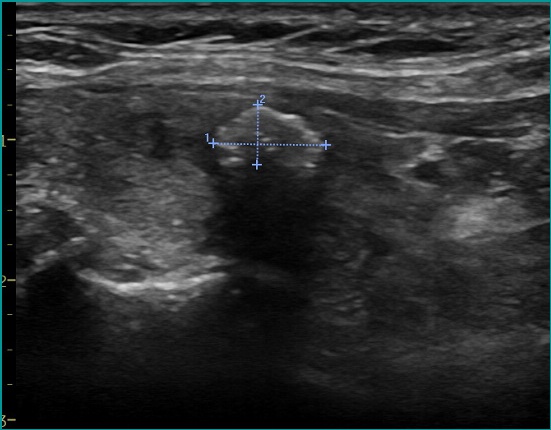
Thyroid ultrasound examination.
Image 1: B-mode, with calipers.
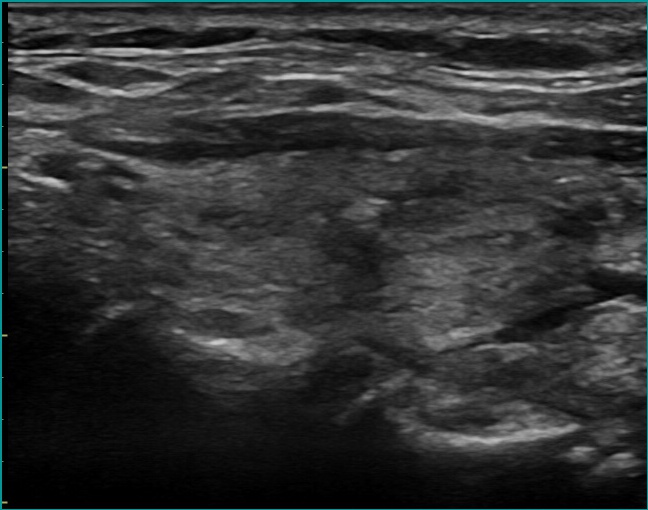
Image 2: B-mode.
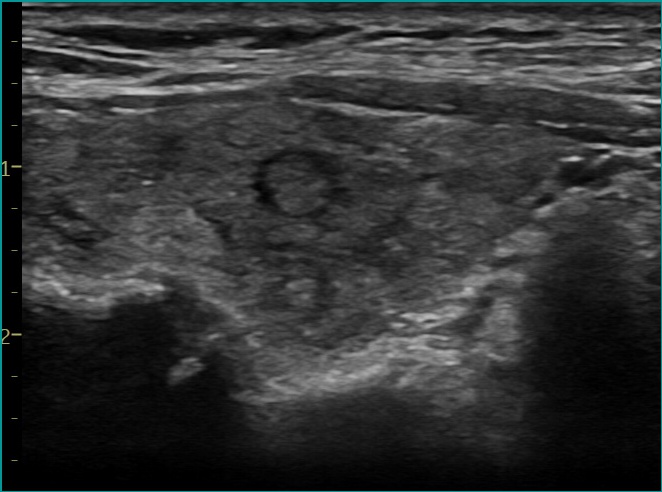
Image 3: B-mode.
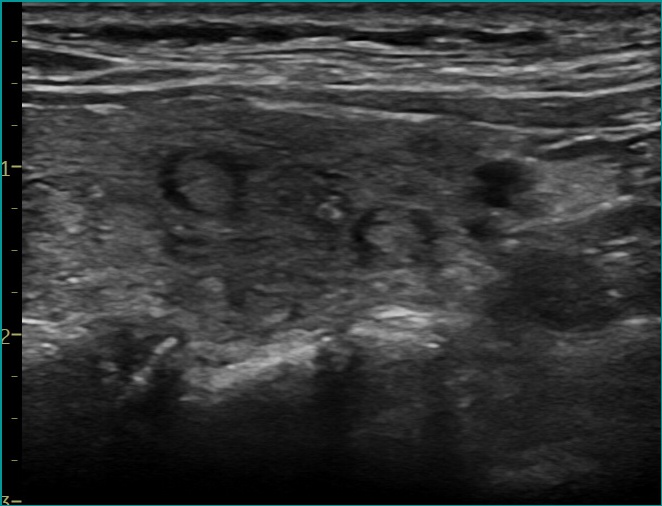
Image 4: B-mode.
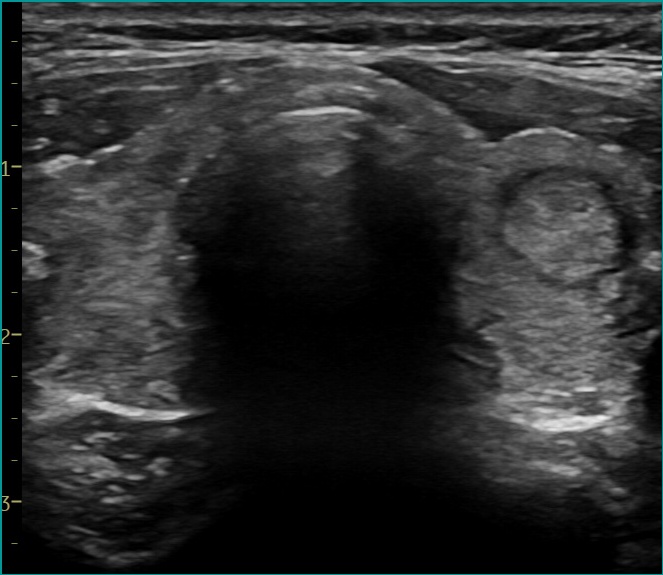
Image 5: B-mode, transverse.
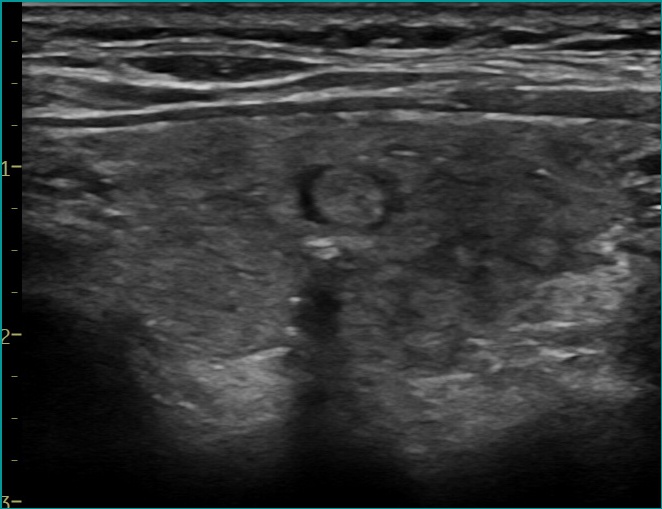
Image 6: B-mode.
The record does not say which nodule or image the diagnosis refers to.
Pathology after thyroid surgery: malignant.